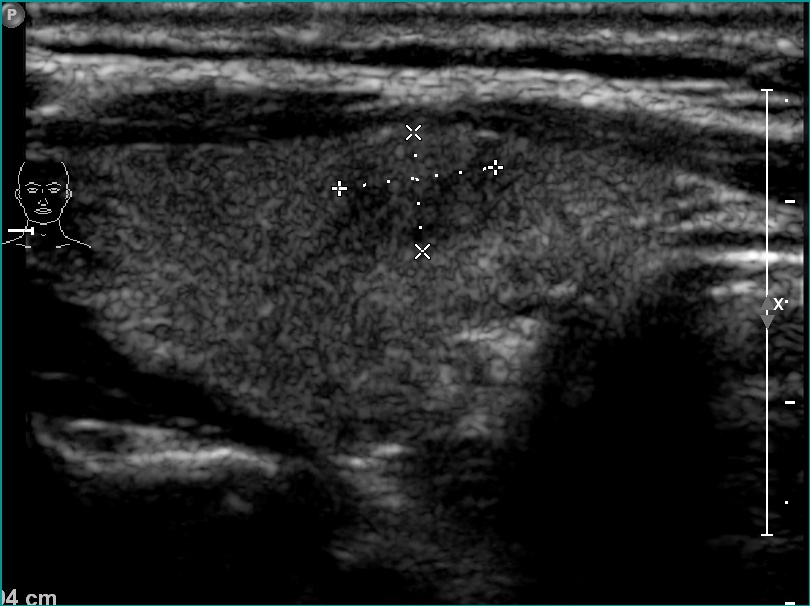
Thyroid and neck sonography.
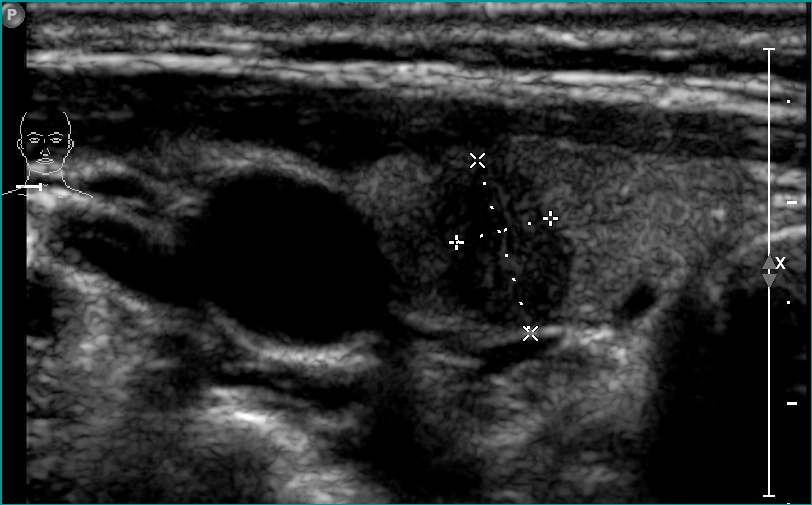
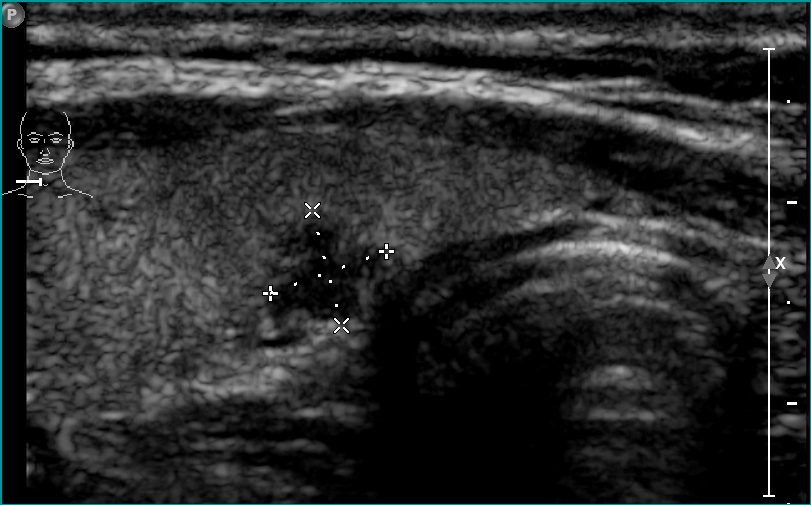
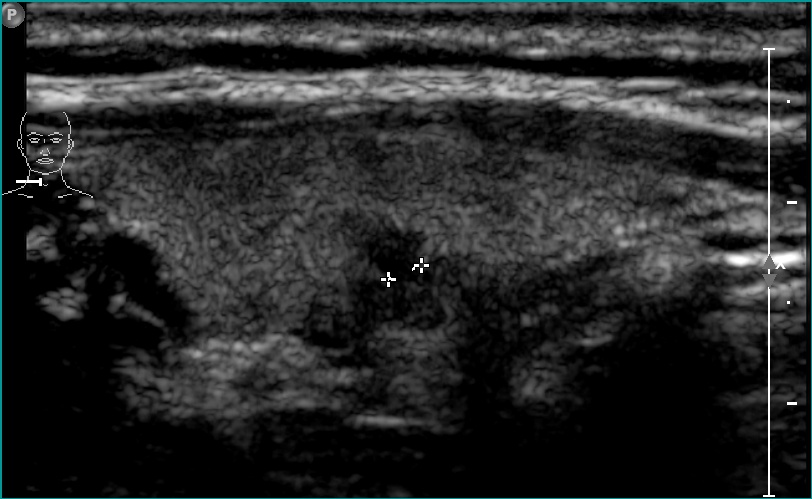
B-mode: all images. Transverse: images 2, 3 and 4. Calipers on all images.
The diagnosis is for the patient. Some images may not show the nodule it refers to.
Histology (surgical specimen): malignant.